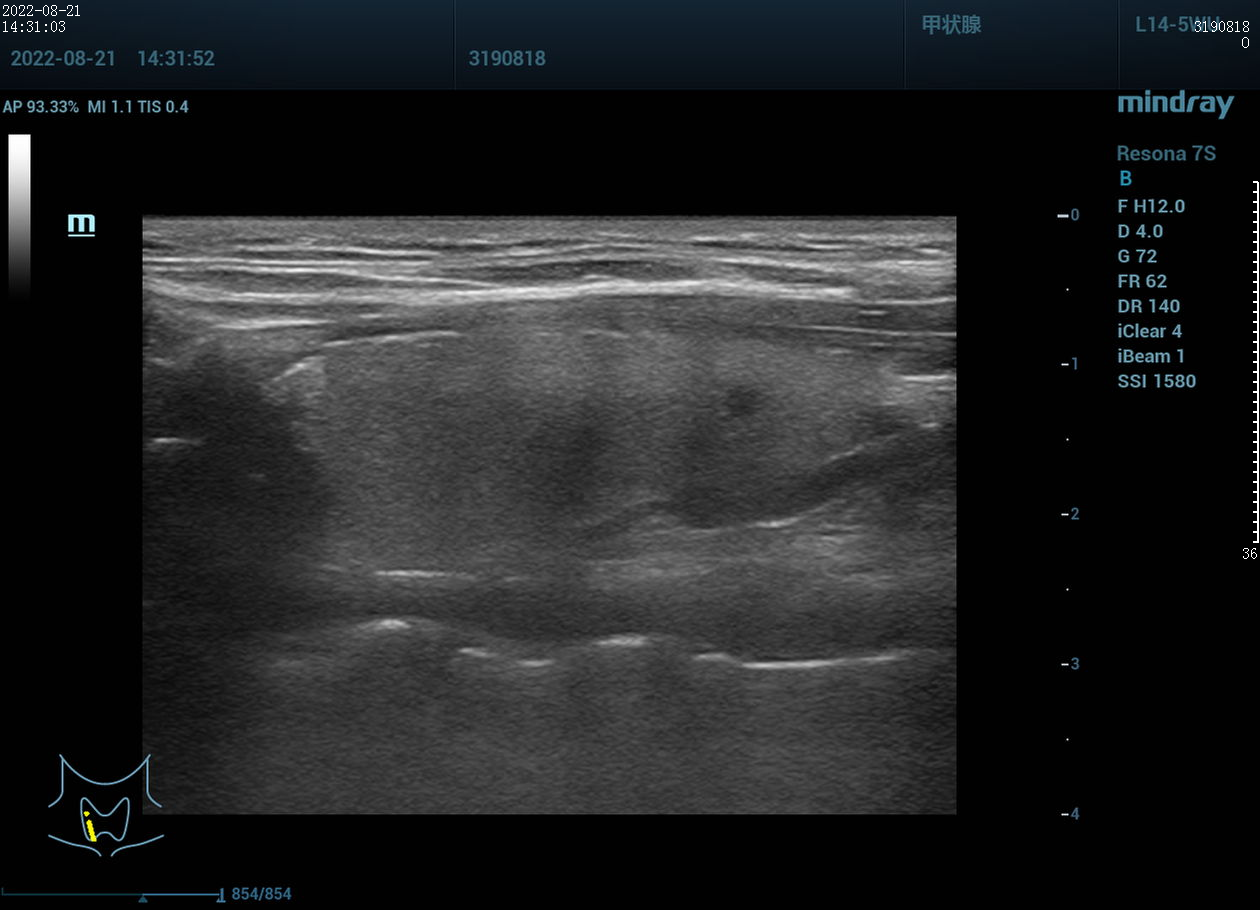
Thyroid and neck sonography.
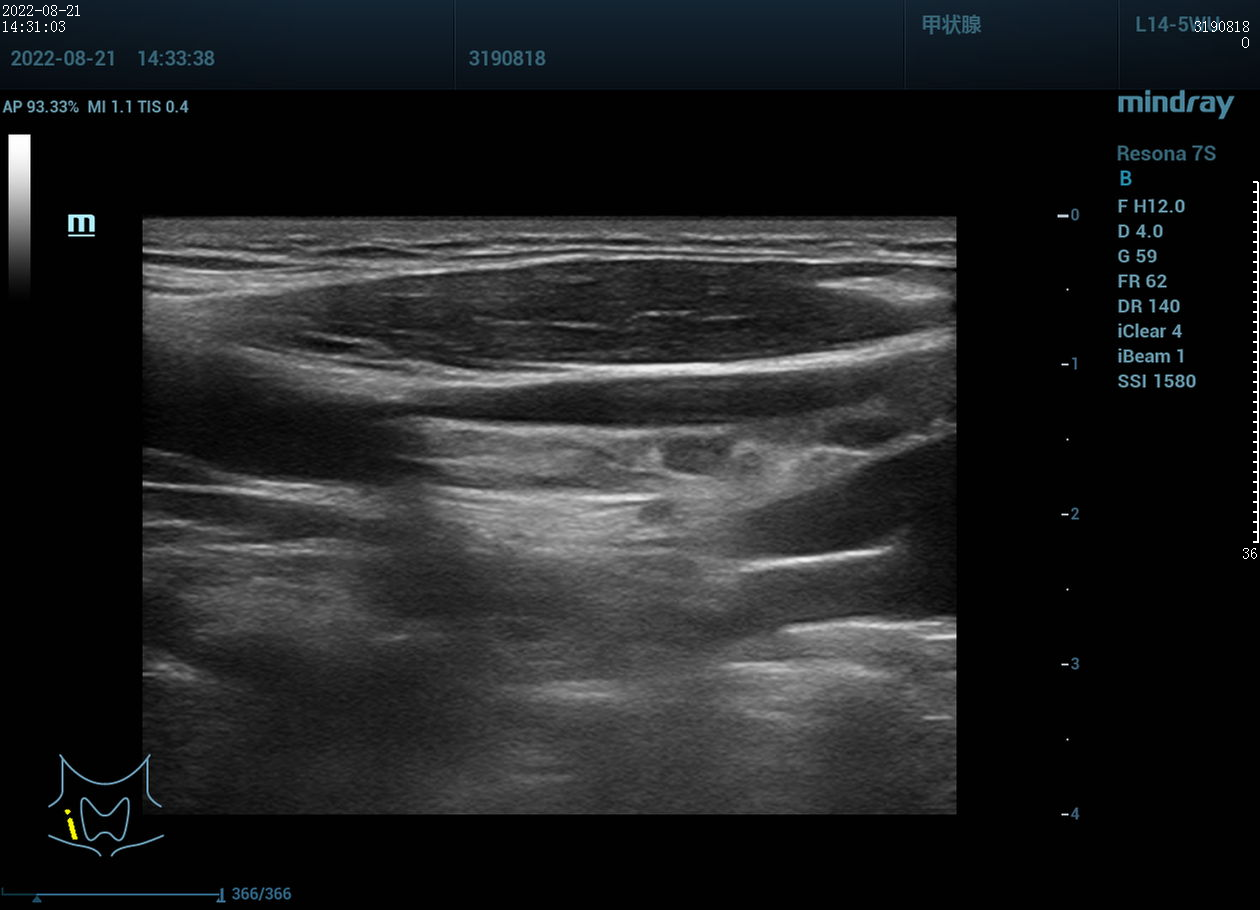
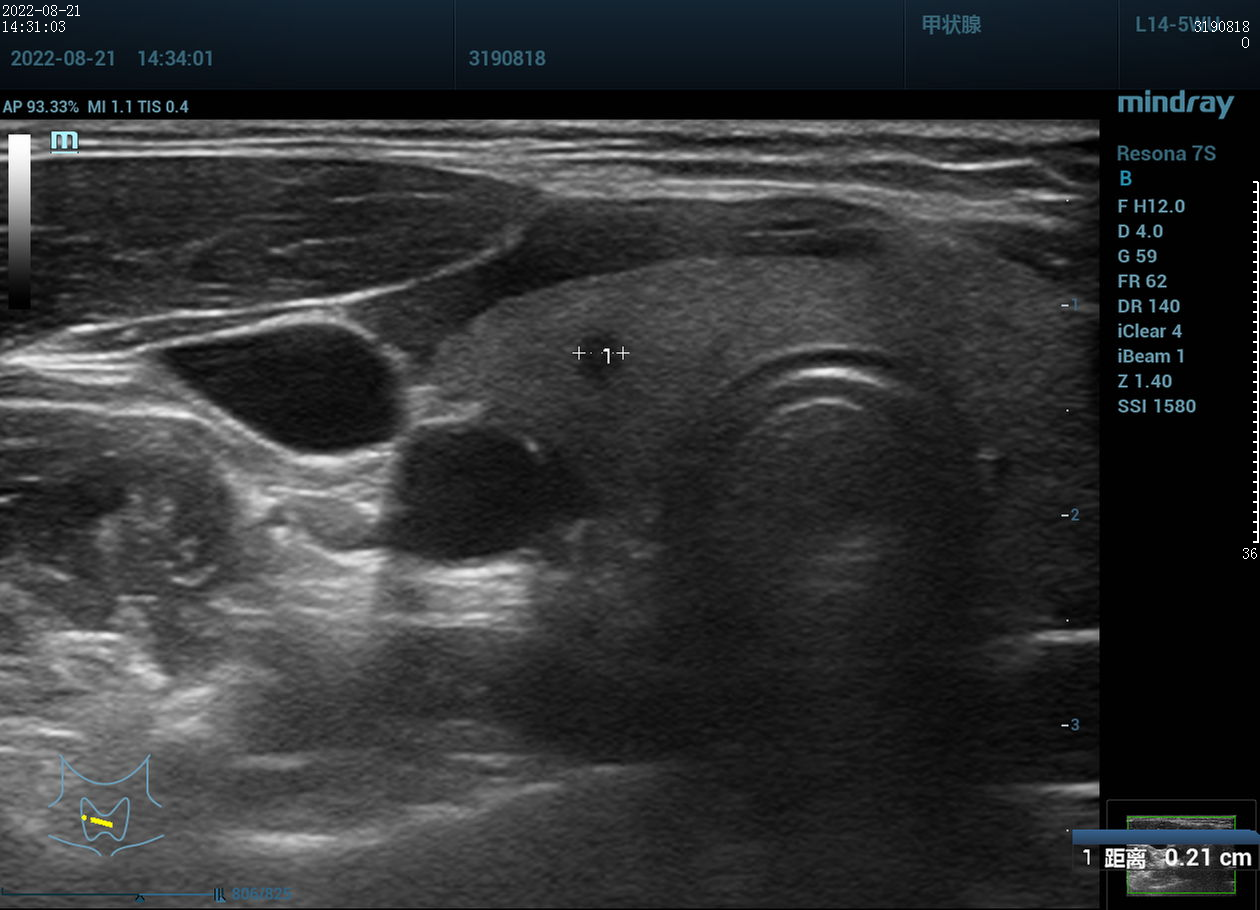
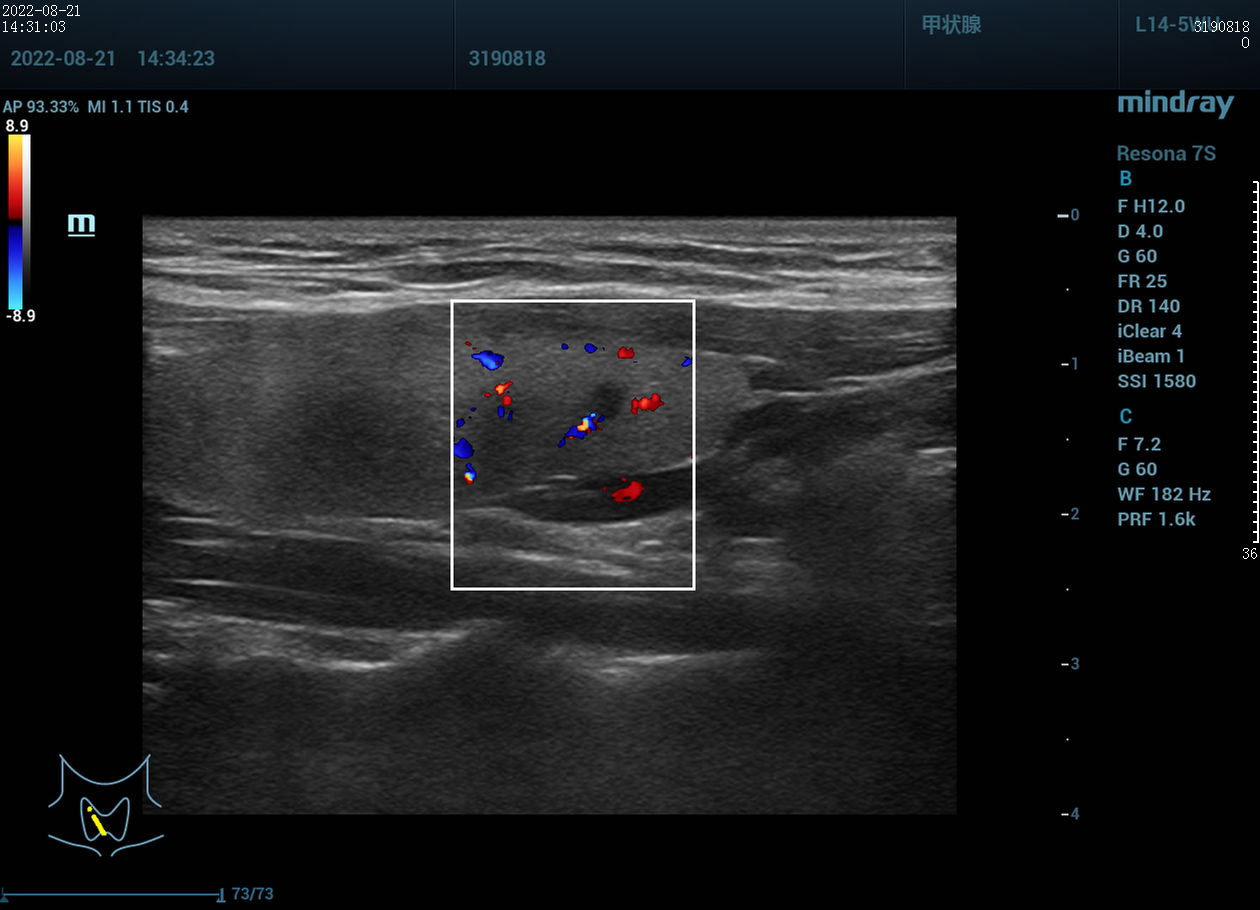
B-mode: images 1, 2 and 3. Colour flow Doppler: image 4. Transverse: image 3. Longitudinal: image 1. Calipers on image 3.
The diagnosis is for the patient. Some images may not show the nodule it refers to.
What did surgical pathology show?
Final histological diagnosis after thyroidectomy: malignant.